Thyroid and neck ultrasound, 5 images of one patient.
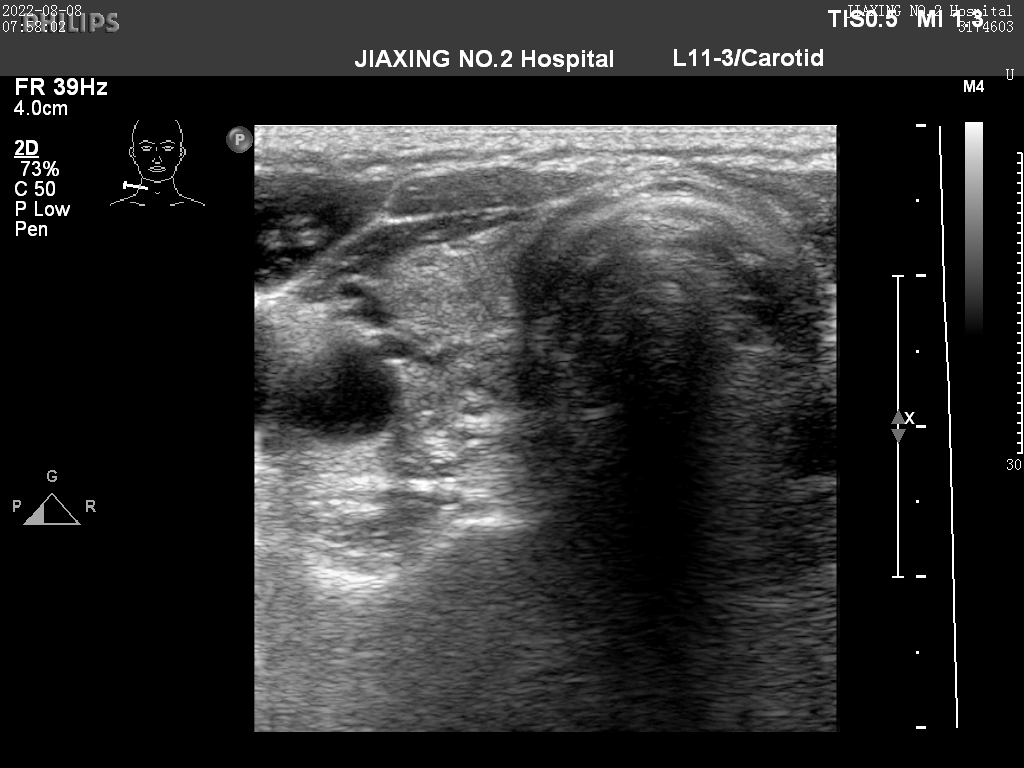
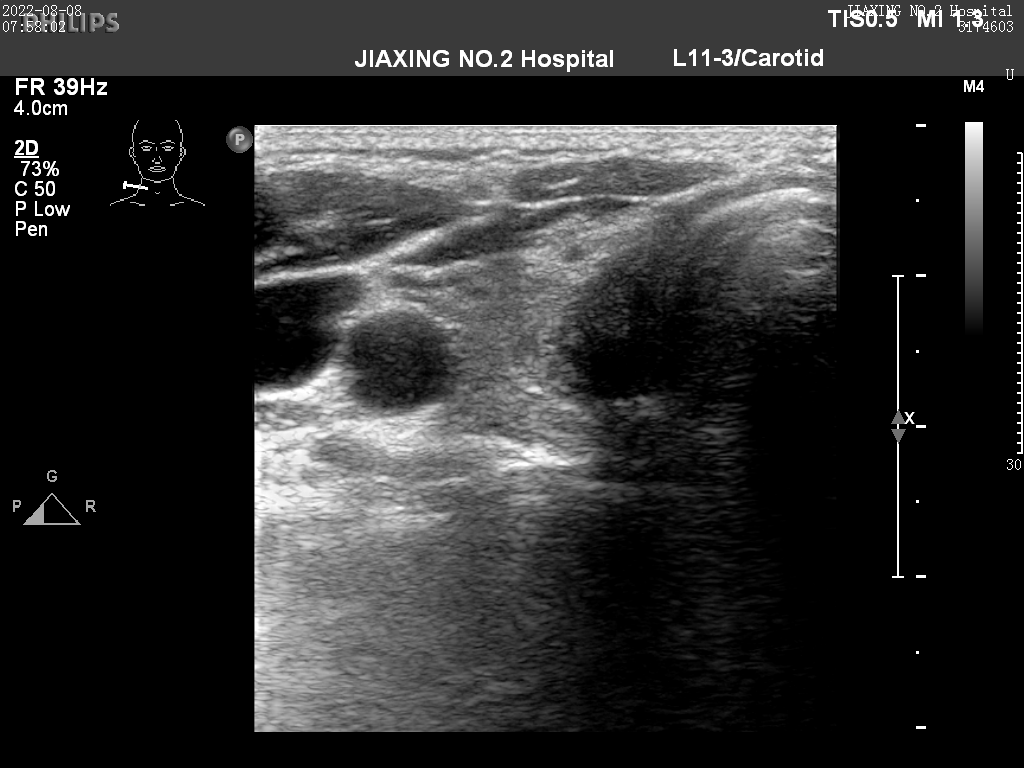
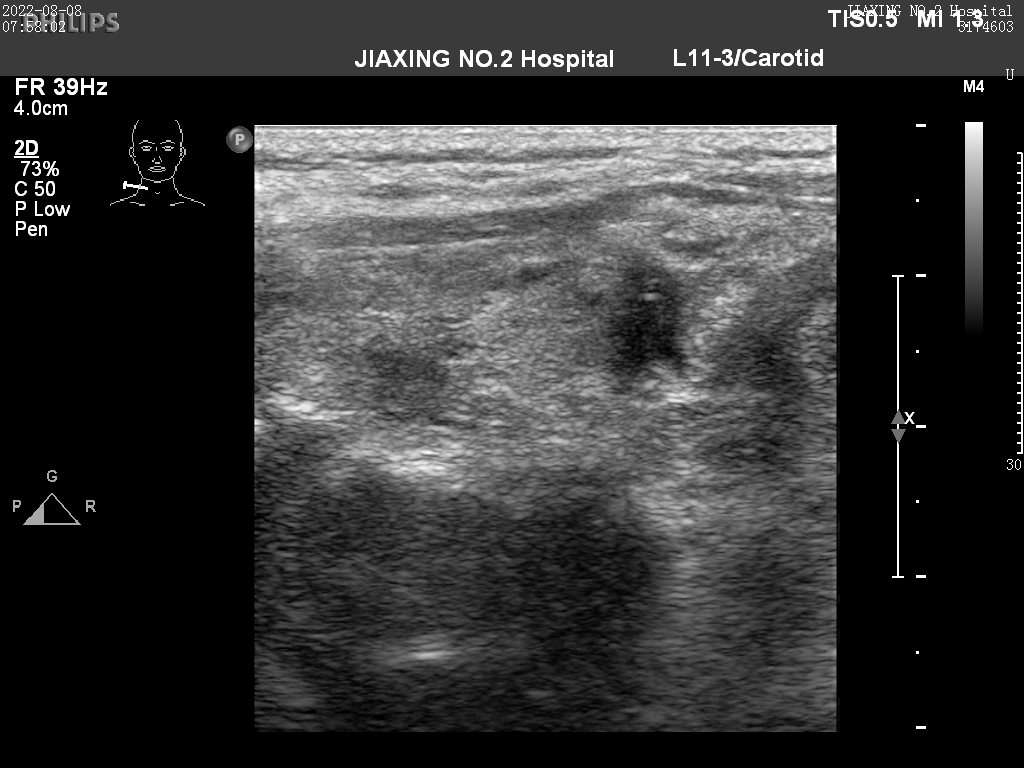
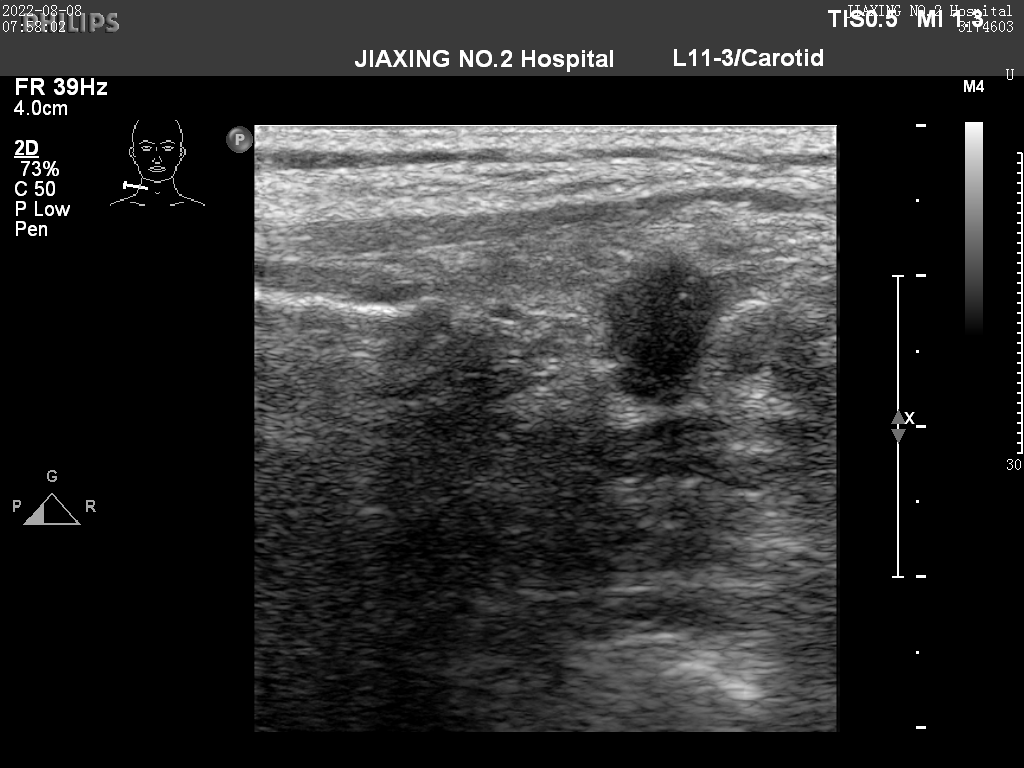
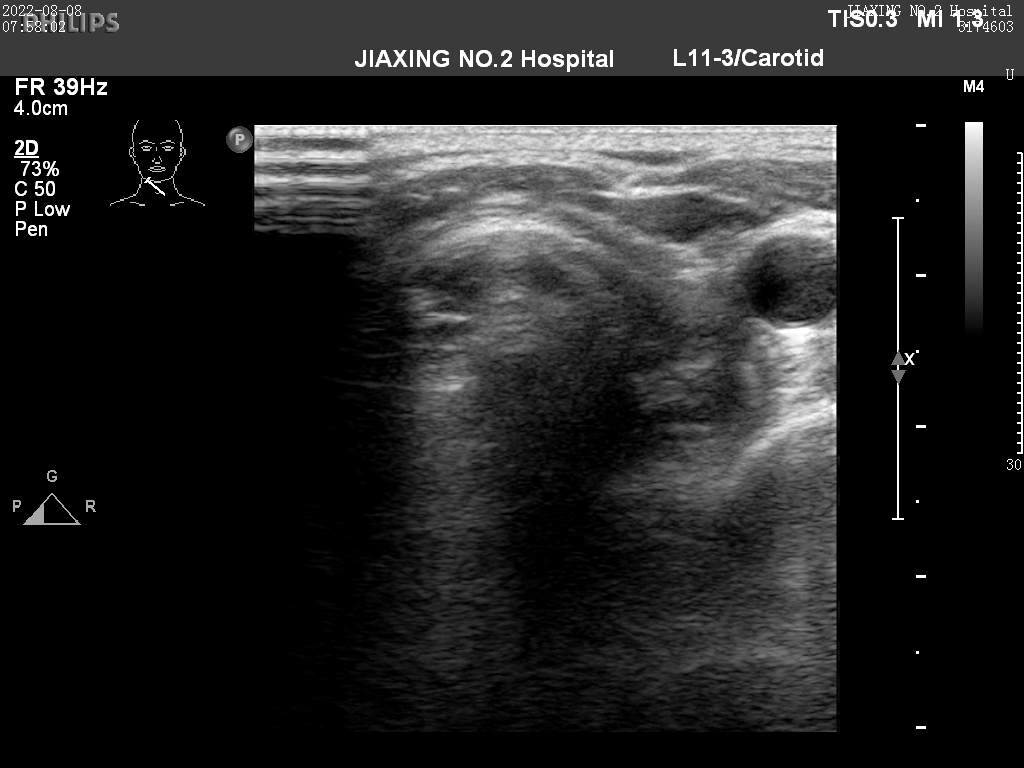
B-mode: all images. No calipers are shown.
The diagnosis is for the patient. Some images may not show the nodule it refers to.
Surgical histology: malignant.